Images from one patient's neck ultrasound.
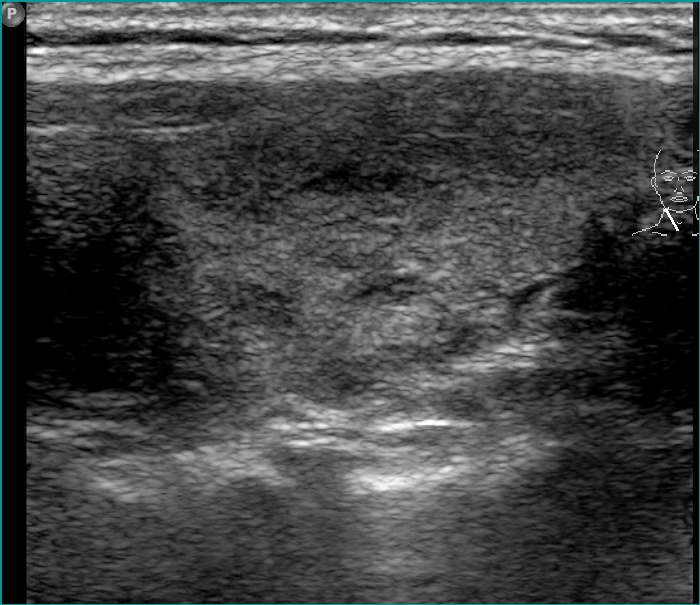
Image 1: B-mode.
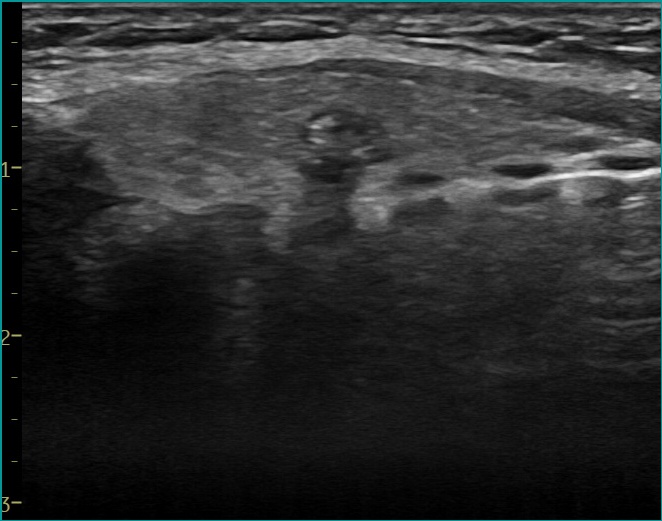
Image 2: B-mode.
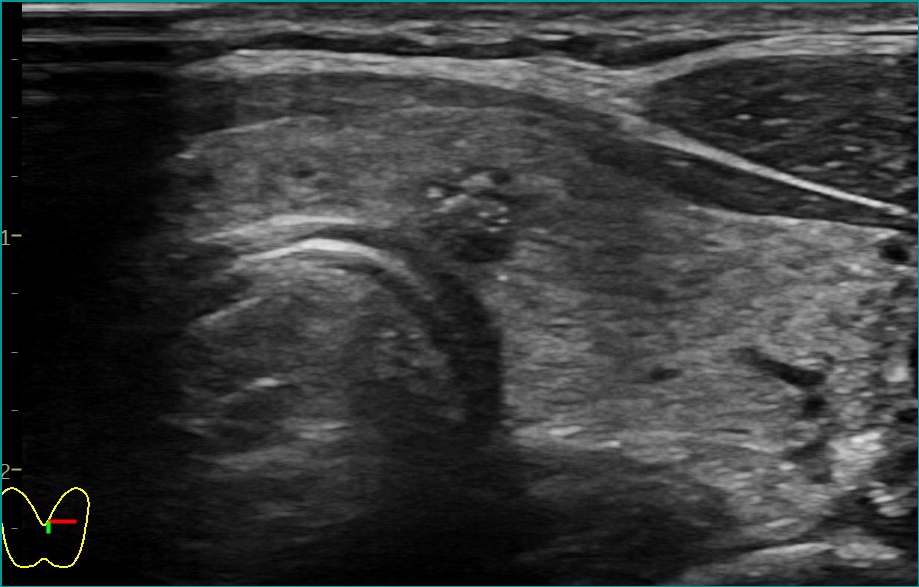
Image 3: B-mode, transverse.
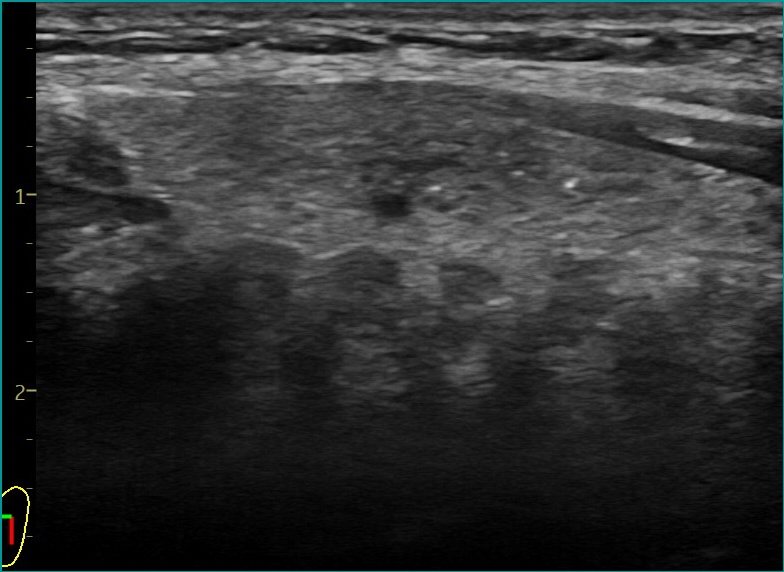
Image 4: B-mode, longitudinal.
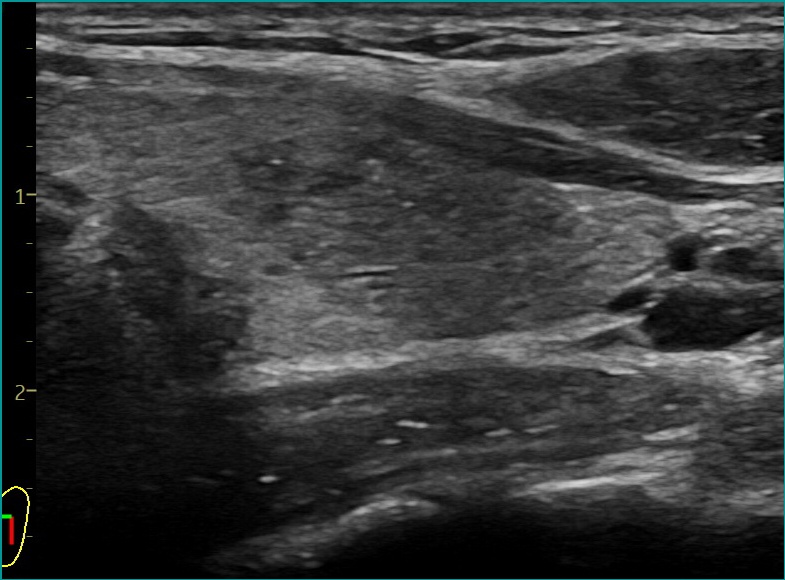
Image 5: B-mode.
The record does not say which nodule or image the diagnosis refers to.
Pathology outcome: malignant.